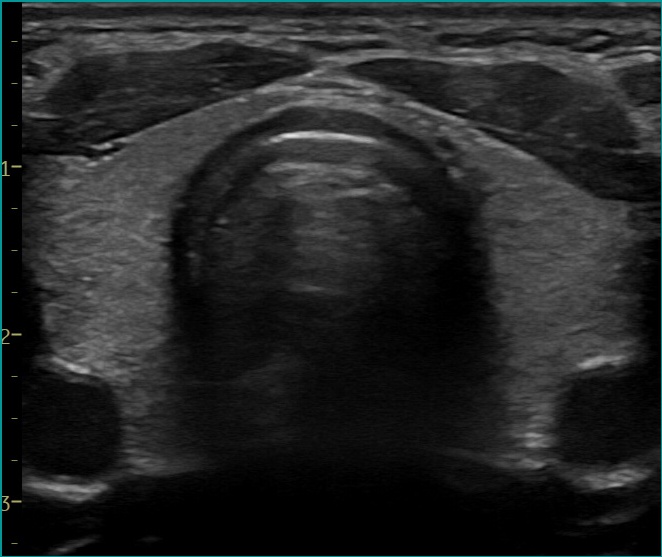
Thyroid ultrasound examination.
Image 1: Grey-scale, transverse.
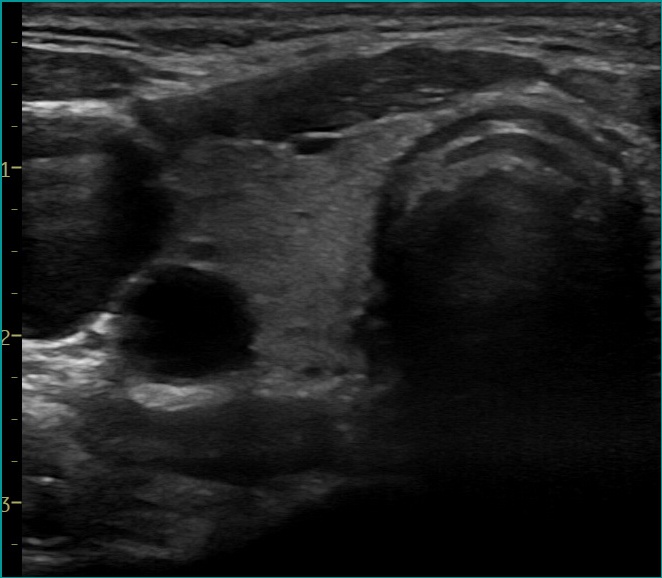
Image 2: Grey-scale, transverse.
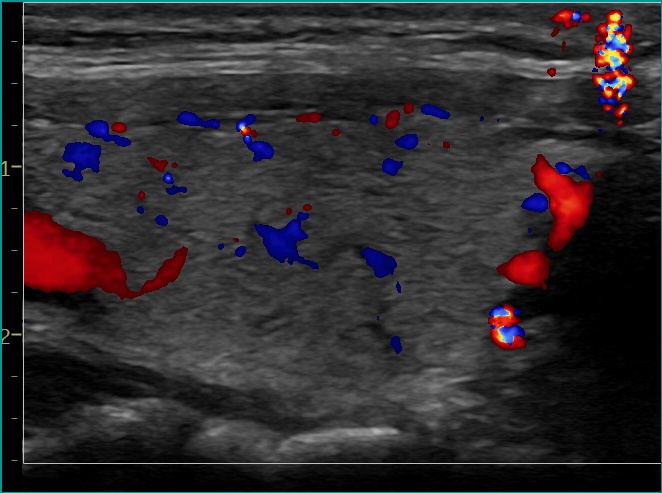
Image 3: Colour flow Doppler, longitudinal.
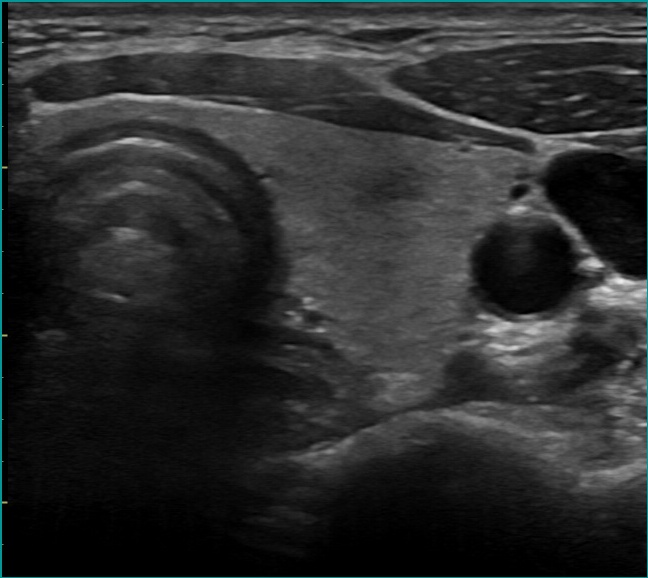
Image 4: Grey-scale, transverse.
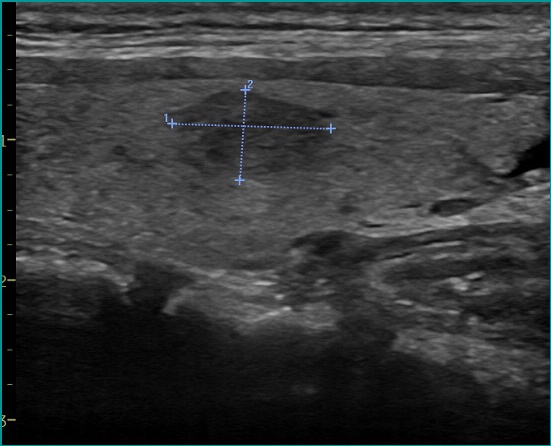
Image 5: Grey-scale, longitudinal, with calipers.
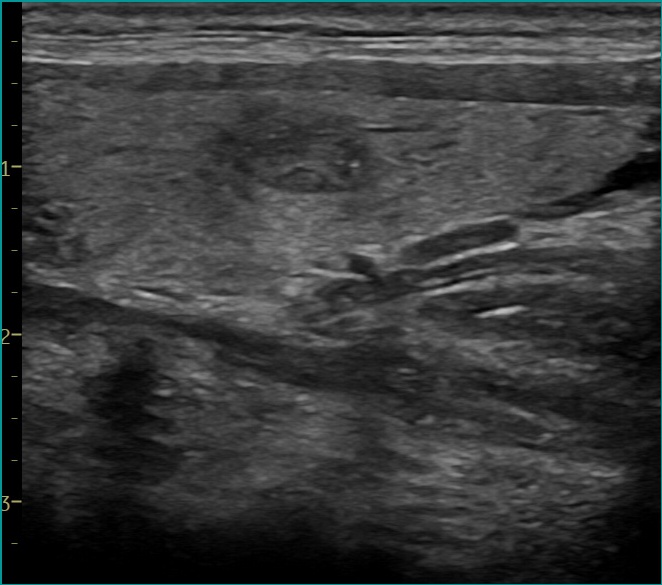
Image 6: Grey-scale, longitudinal.
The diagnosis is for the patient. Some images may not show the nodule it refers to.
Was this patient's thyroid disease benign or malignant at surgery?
Pathology after thyroid surgery: benign.